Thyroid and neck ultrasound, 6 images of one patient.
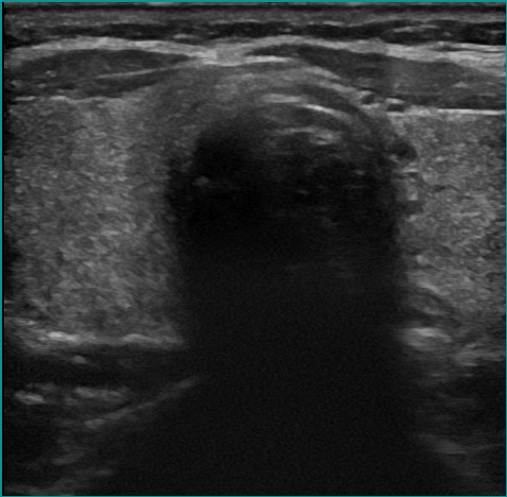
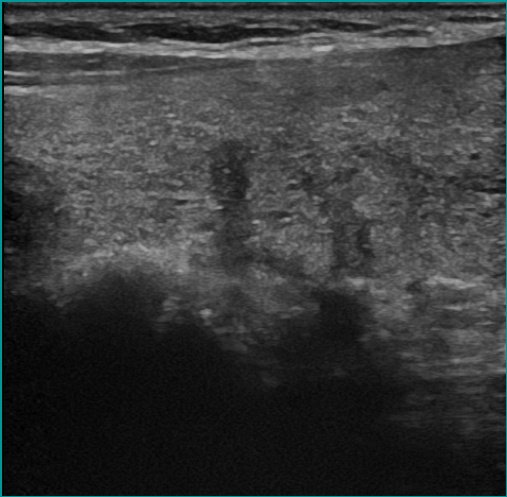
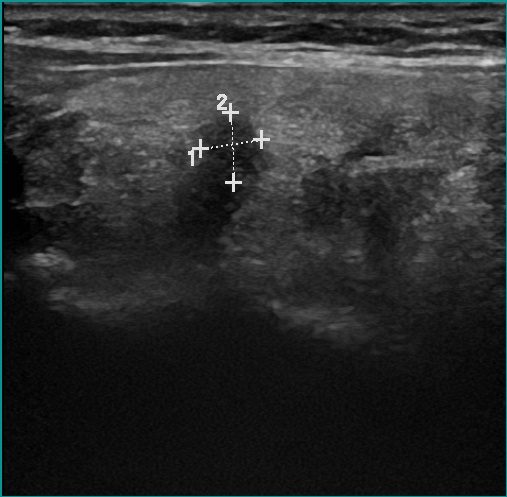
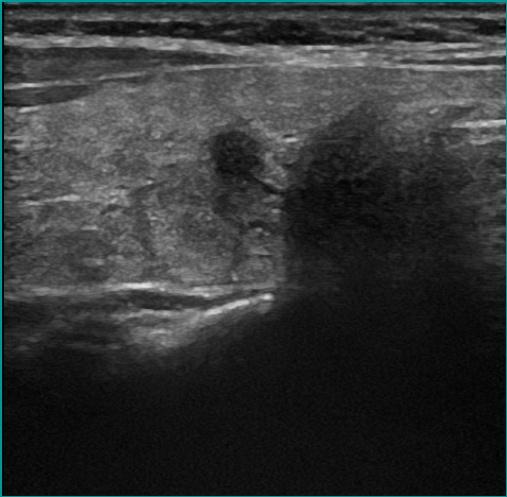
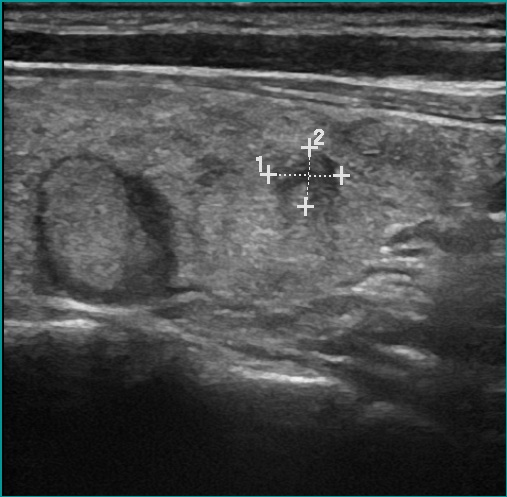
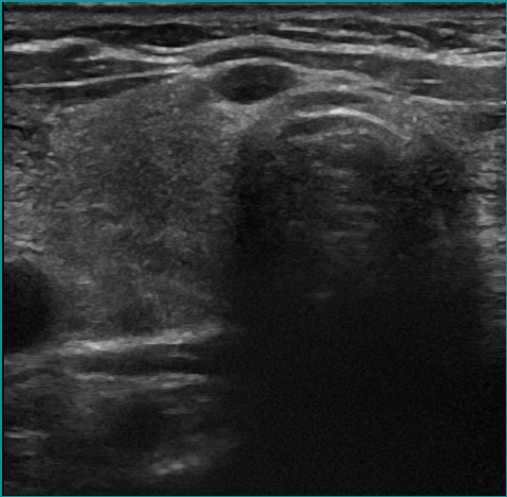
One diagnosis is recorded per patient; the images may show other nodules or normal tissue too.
{"images": [{"image": 1, "mode": "B-mode", "plane": "transverse", "calipers": false}, {"image": 2, "mode": "B-mode", "plane": null, "calipers": false}, {"image": 3, "mode": "B-mode", "plane": null, "calipers": true}, {"image": 4, "mode": "B-mode", "plane": null, "calipers": false}, {"image": 5, "mode": "B-mode", "plane": "longitudinal", "calipers": true}, {"image": 6, "mode": "B-mode", "plane": "transverse", "calipers": false}], "surgical_pathology": "malignant"}